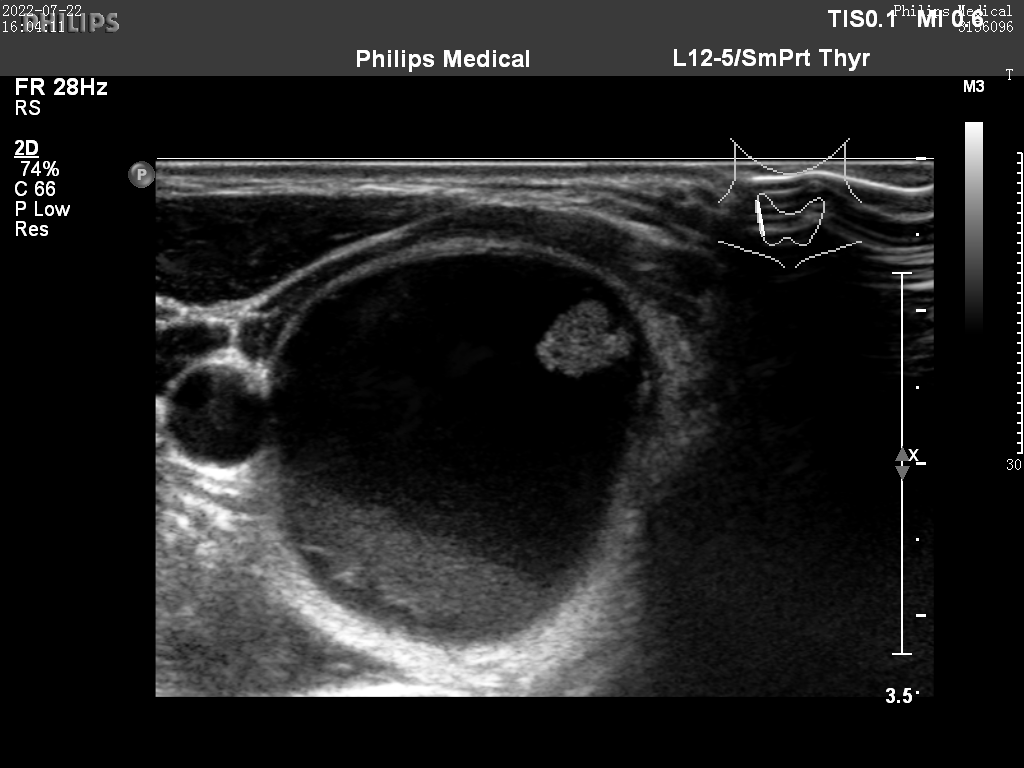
Thyroid ultrasound examination, with neck views.
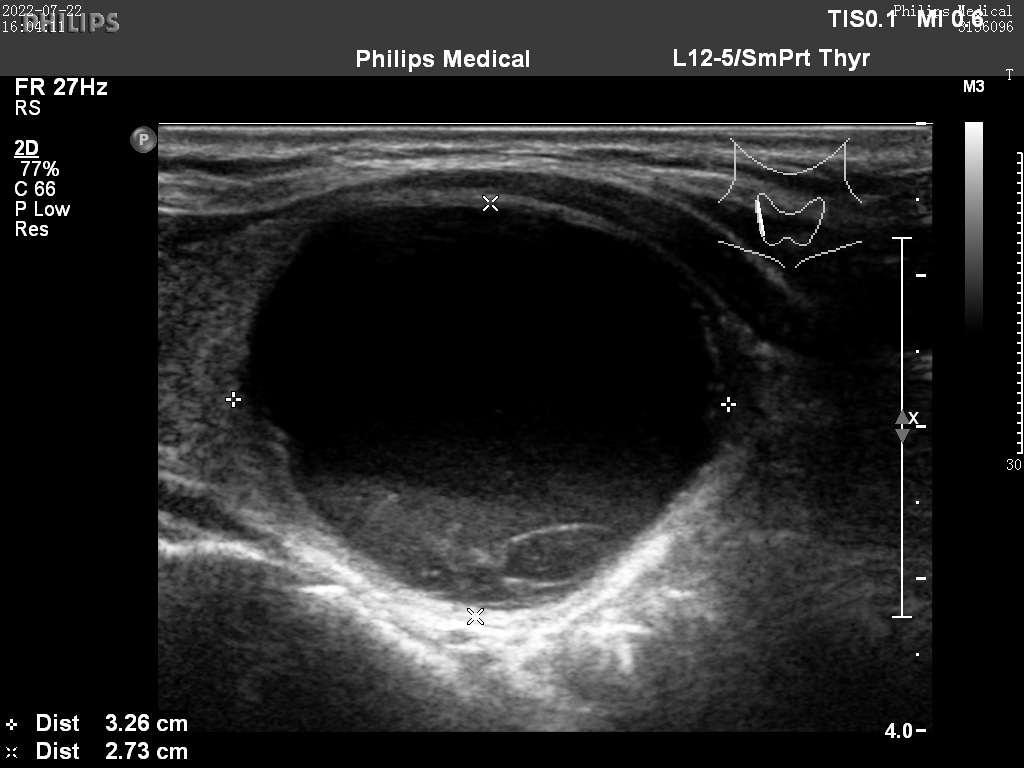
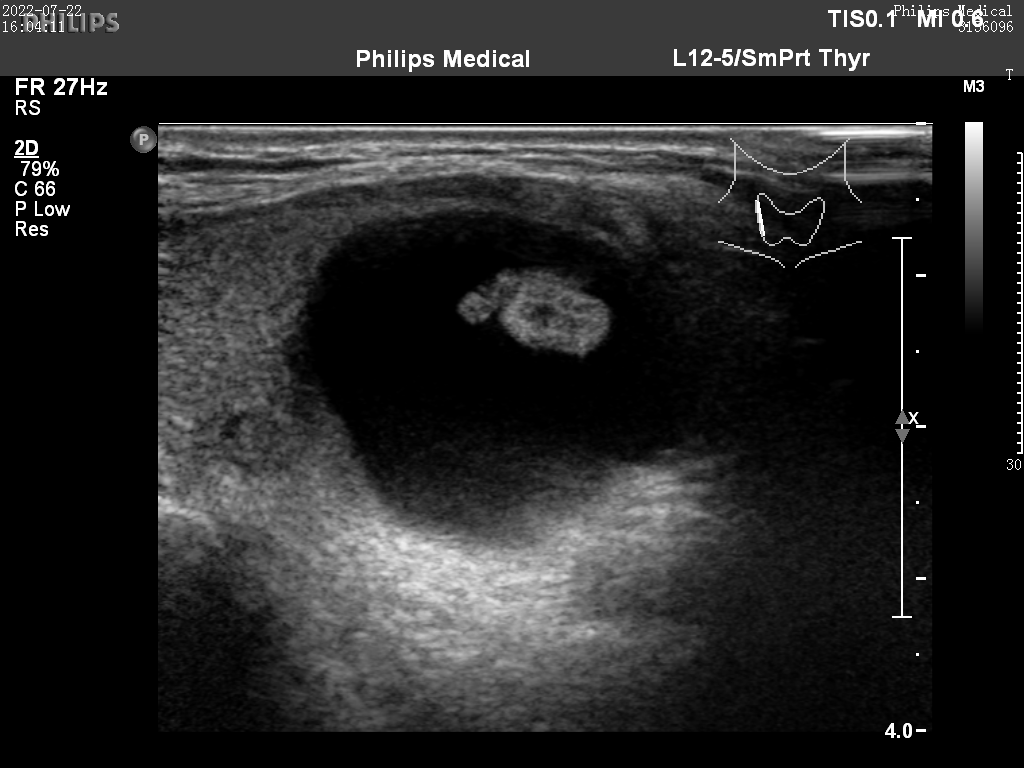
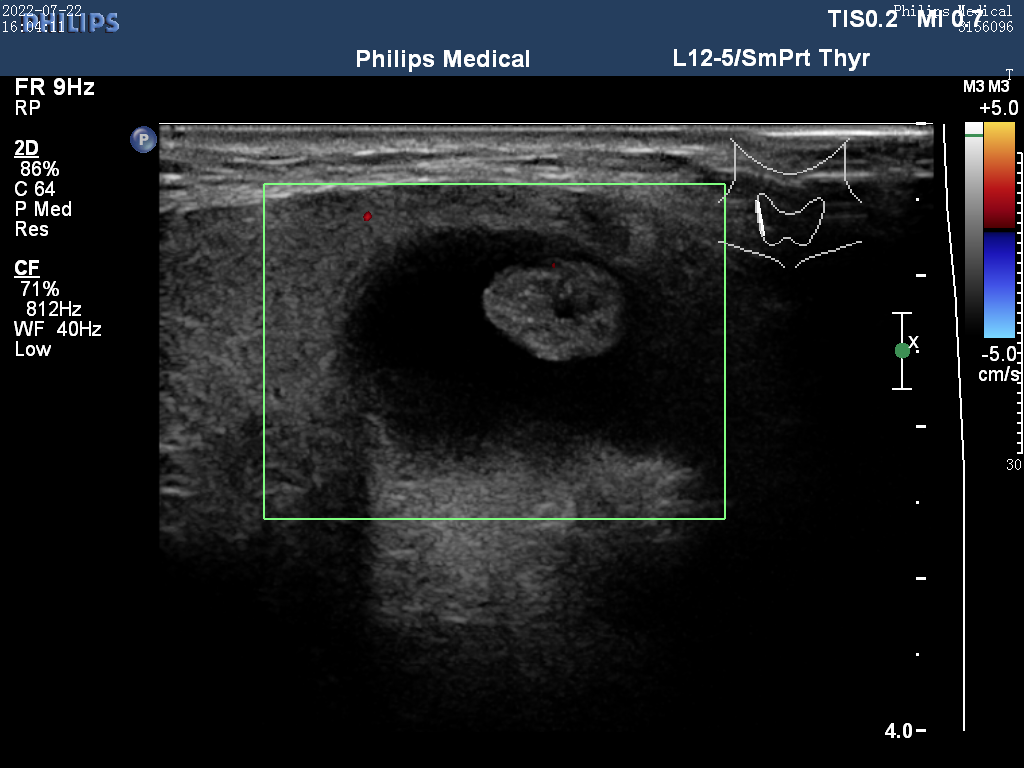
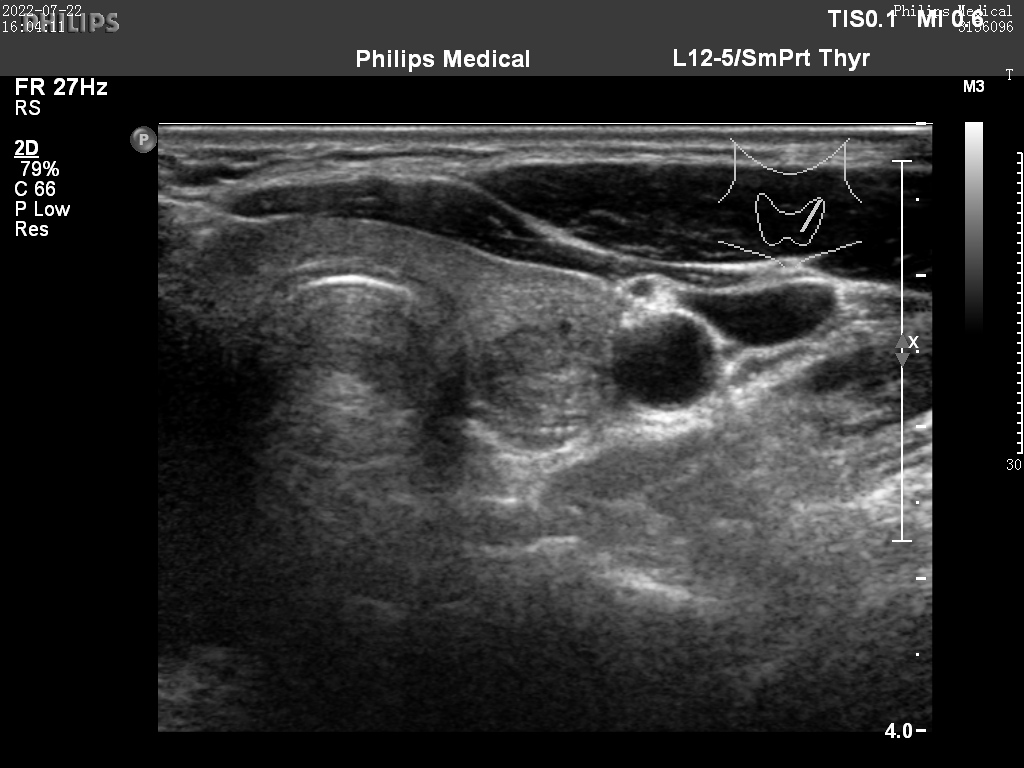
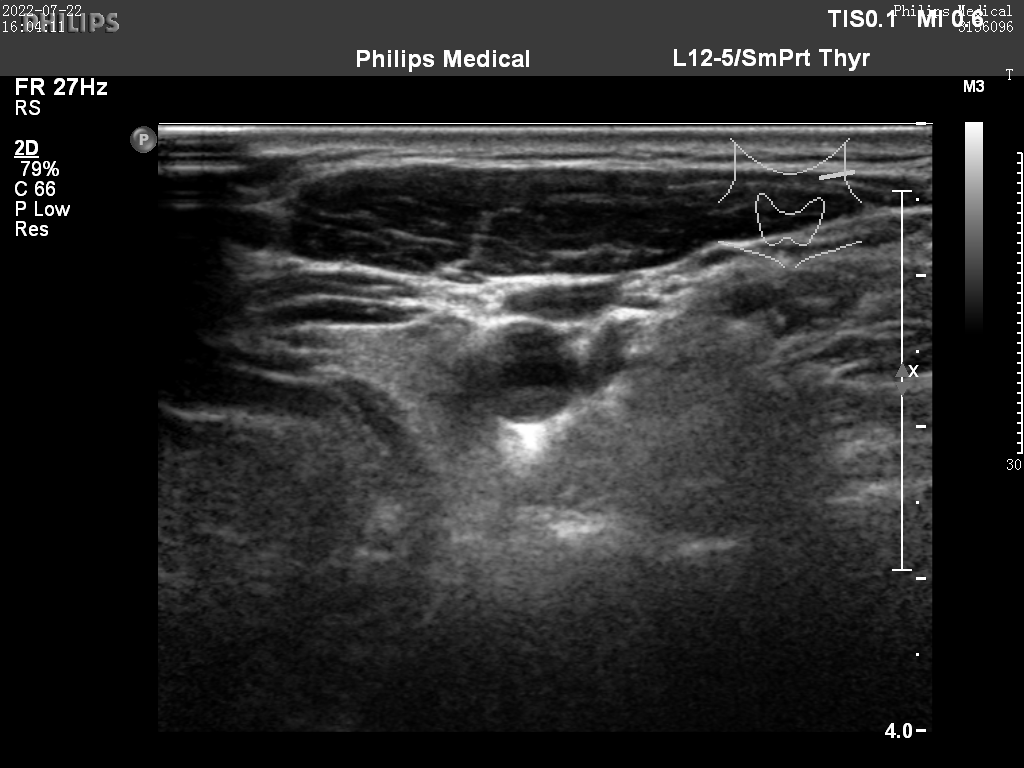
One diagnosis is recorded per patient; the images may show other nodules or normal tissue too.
{"images": [{"image": 1, "mode": "B-mode", "plane": "transverse", "calipers": false}, {"image": 2, "mode": "B-mode", "plane": null, "calipers": true}, {"image": 3, "mode": "B-mode", "plane": null, "calipers": false}, {"image": 4, "mode": "colour Doppler", "plane": null, "calipers": false}, {"image": 5, "mode": "B-mode", "plane": "transverse", "calipers": false}, {"image": 6, "mode": "B-mode", "plane": null, "calipers": false}], "surgical_pathology": "benign"}